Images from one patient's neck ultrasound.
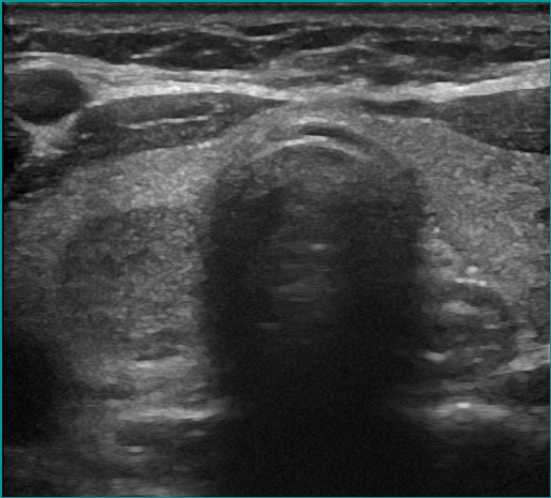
Image 1: Grey-scale, transverse.
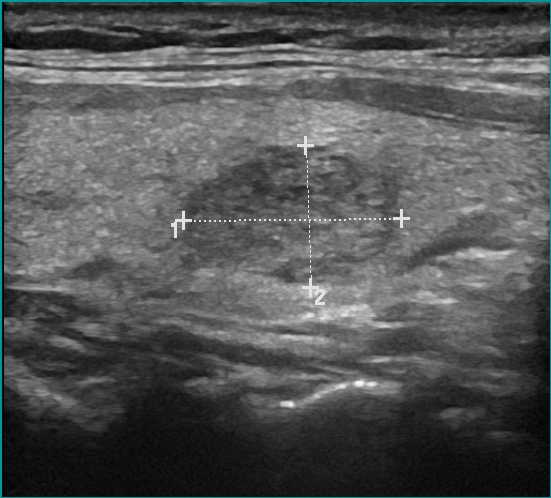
Image 2: Grey-scale, longitudinal, calipers placed.
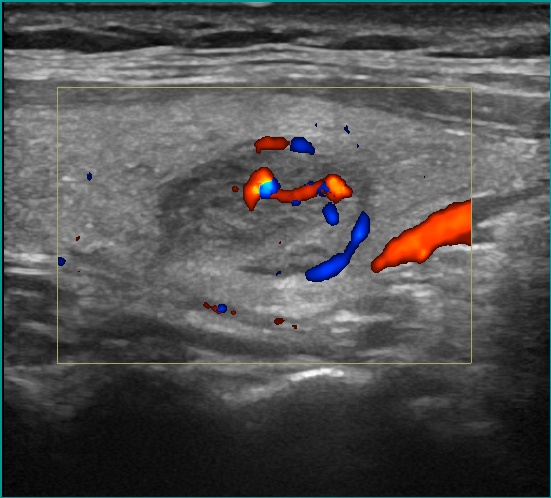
Image 3: Colour Doppler.
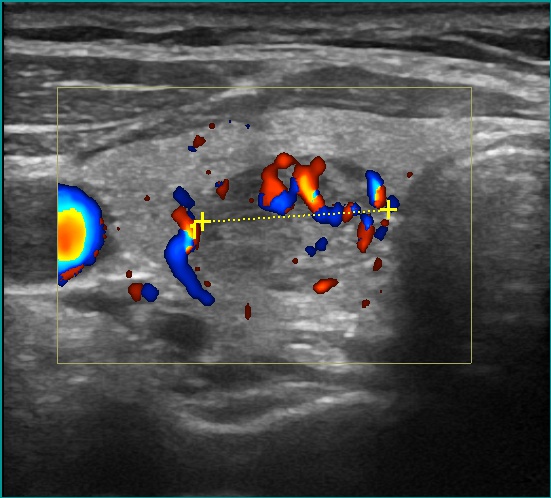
Image 4: Colour Doppler, transverse, calipers placed.
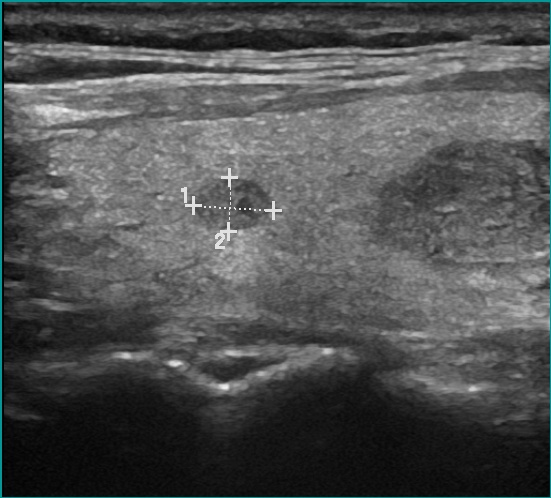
Image 5: Grey-scale, calipers placed.
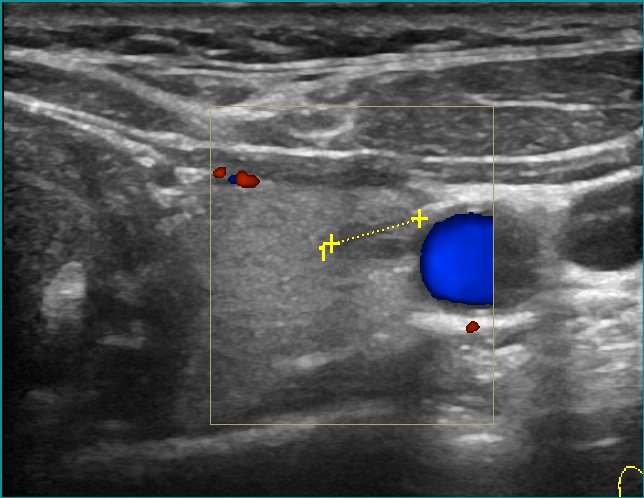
Image 6: Colour Doppler, transverse, calipers placed.
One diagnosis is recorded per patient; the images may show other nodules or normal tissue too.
Pathology outcome: benign.